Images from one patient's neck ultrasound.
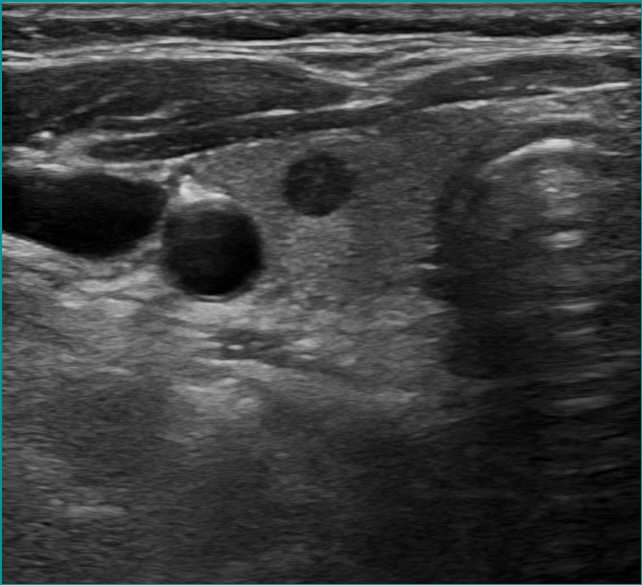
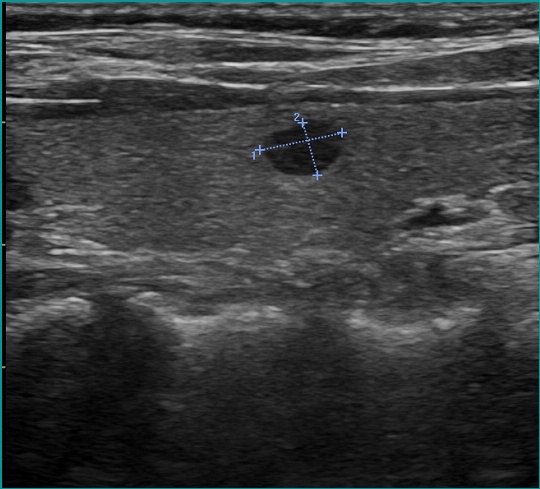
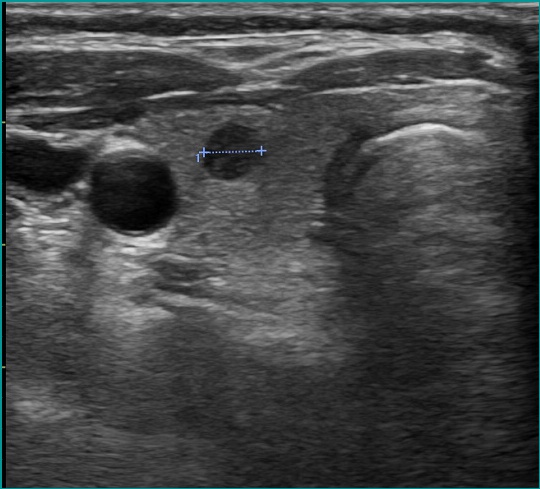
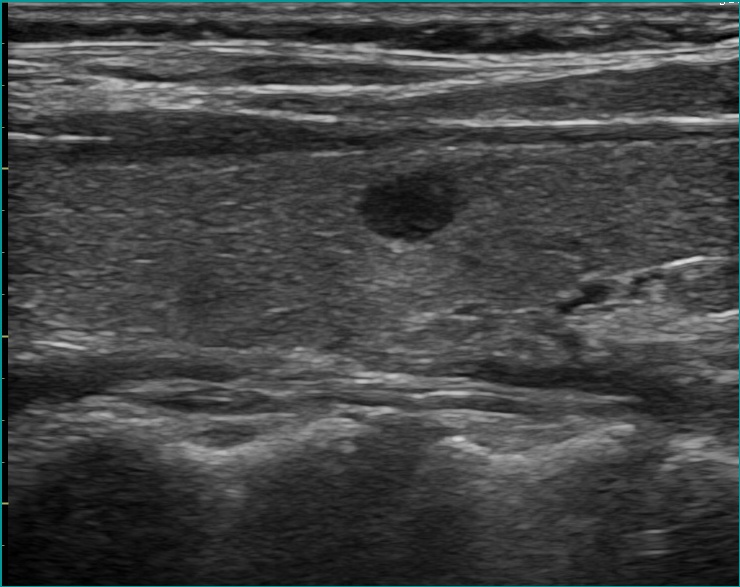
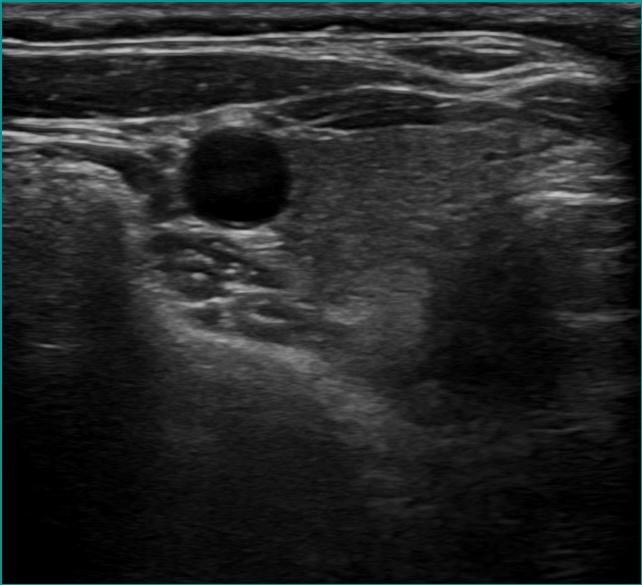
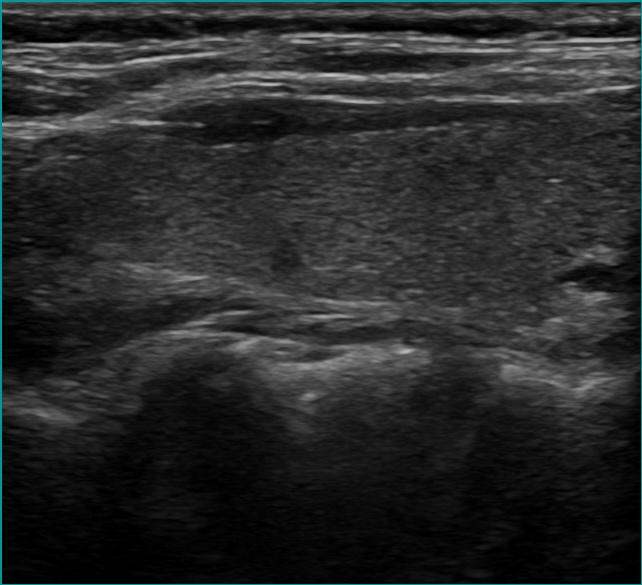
Grey-scale: all images. Transverse: images 1, 3 and 5. Longitudinal: images 2, 4 and 6. Calipers are placed on images 2 and 3.
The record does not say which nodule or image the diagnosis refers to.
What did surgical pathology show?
Malignant.